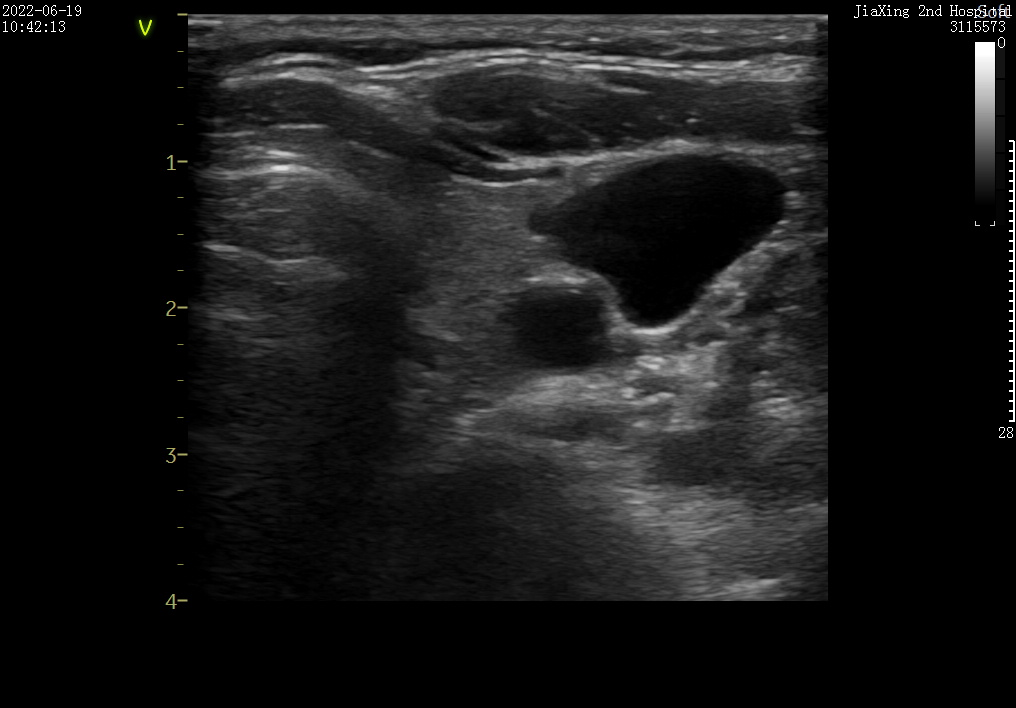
Thyroid and neck sonography.
Image 1: Grey-scale.
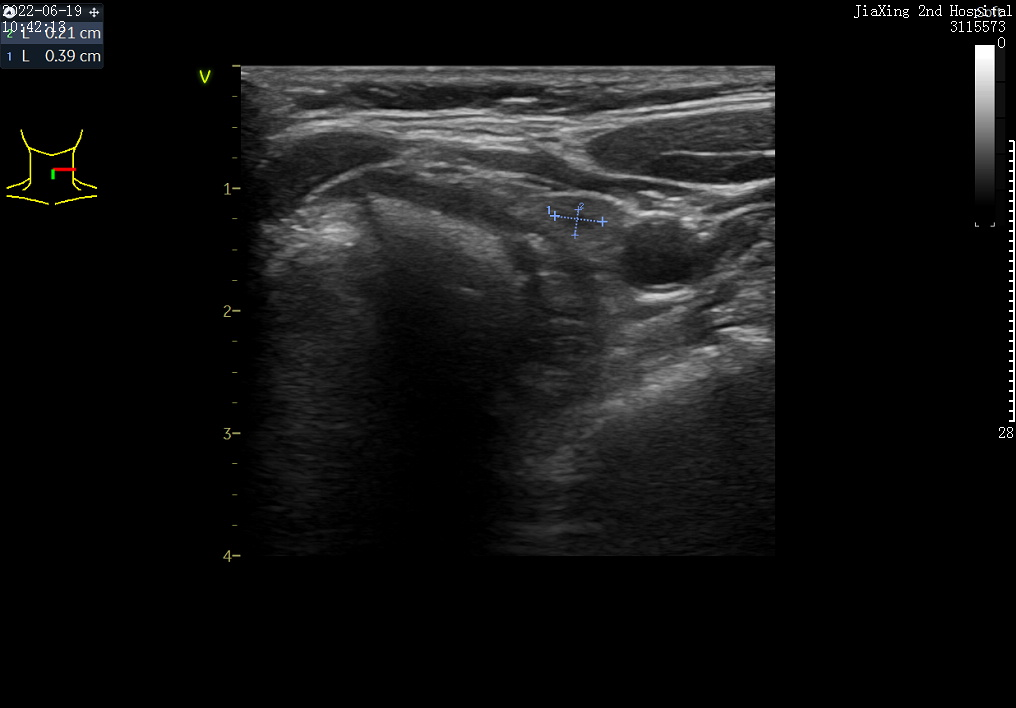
Image 2: Grey-scale, calipers placed.
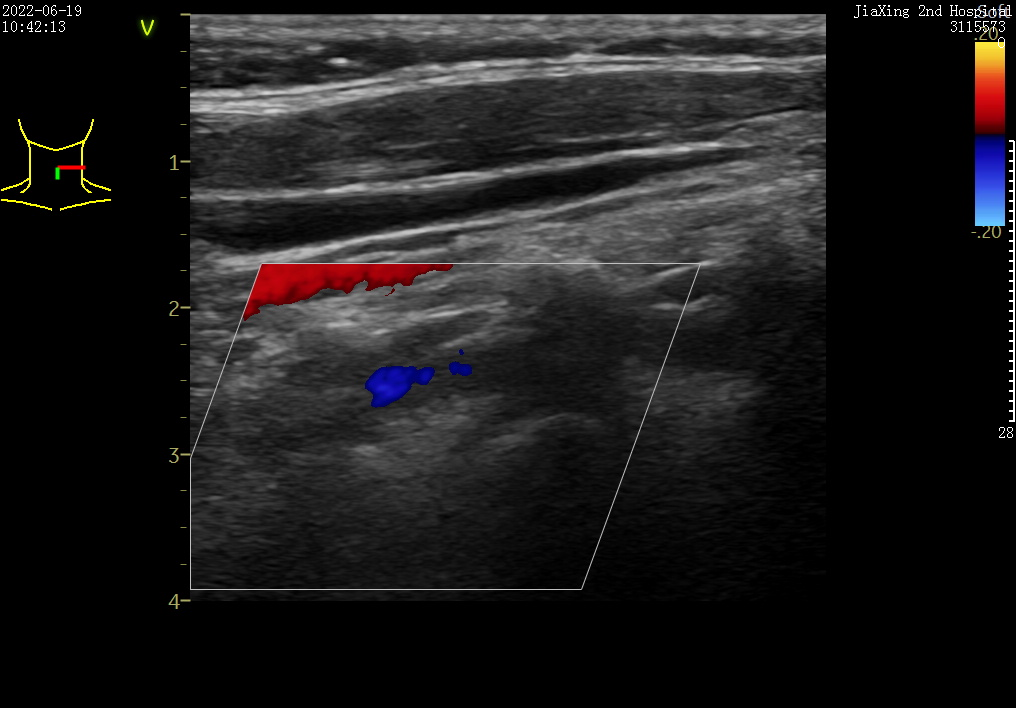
Image 3: Colour Doppler.
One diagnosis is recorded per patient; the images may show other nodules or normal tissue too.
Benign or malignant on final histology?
Malignant.